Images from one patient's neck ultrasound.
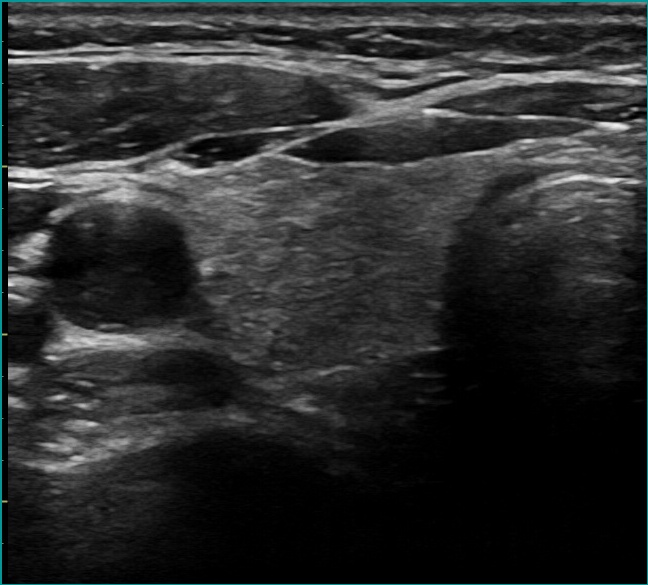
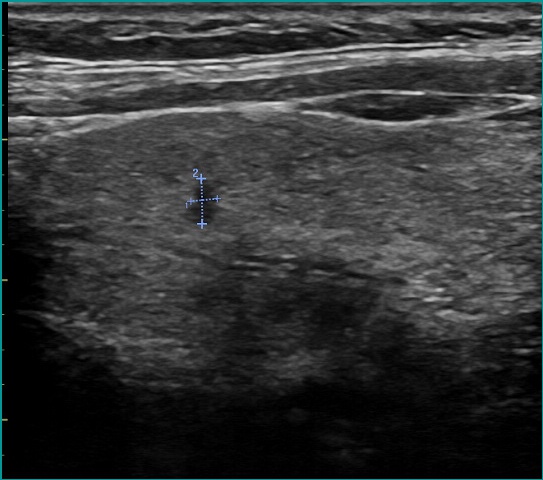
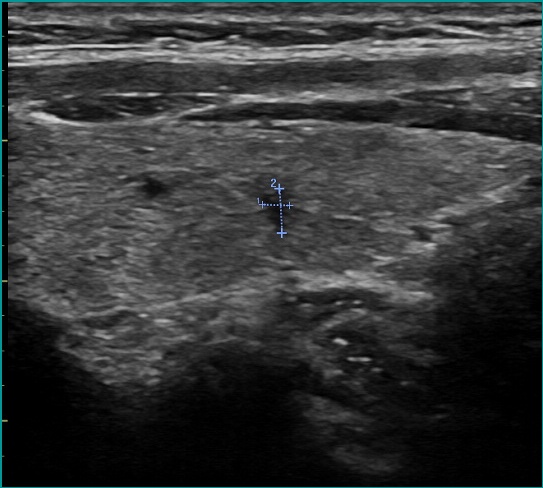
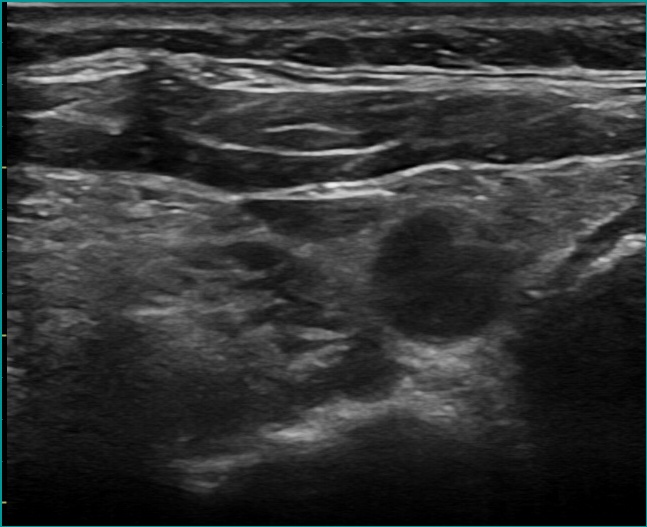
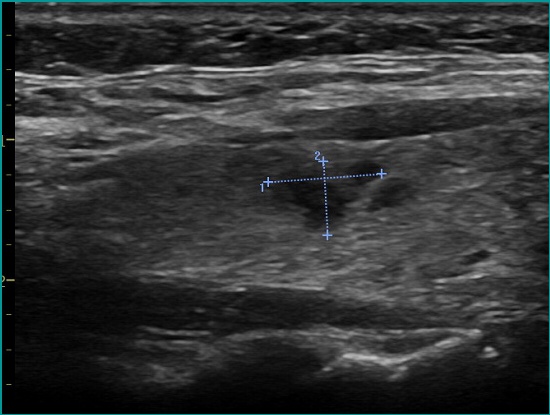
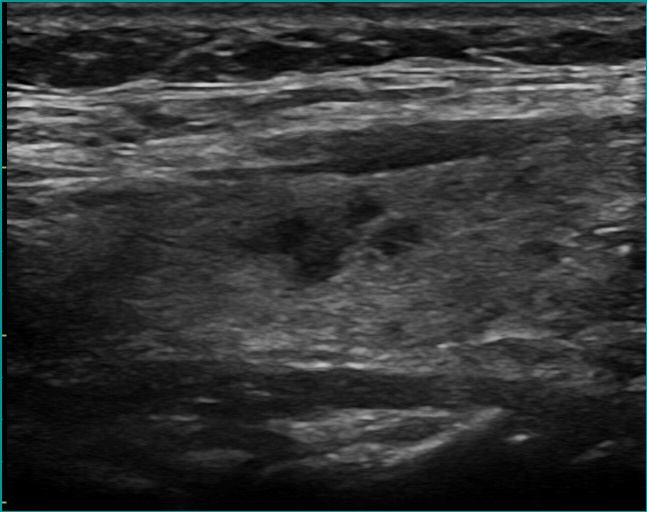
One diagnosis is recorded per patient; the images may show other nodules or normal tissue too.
{"images": [{"image": 1, "mode": "B-mode", "plane": "transverse", "calipers": false}, {"image": 2, "mode": "B-mode", "plane": null, "calipers": true}, {"image": 3, "mode": "B-mode", "plane": "longitudinal", "calipers": true}, {"image": 4, "mode": "B-mode", "plane": null, "calipers": false}, {"image": 5, "mode": "B-mode", "plane": "longitudinal", "calipers": true}, {"image": 6, "mode": "B-mode", "plane": "longitudinal", "calipers": false}], "surgical_pathology": "malignant"}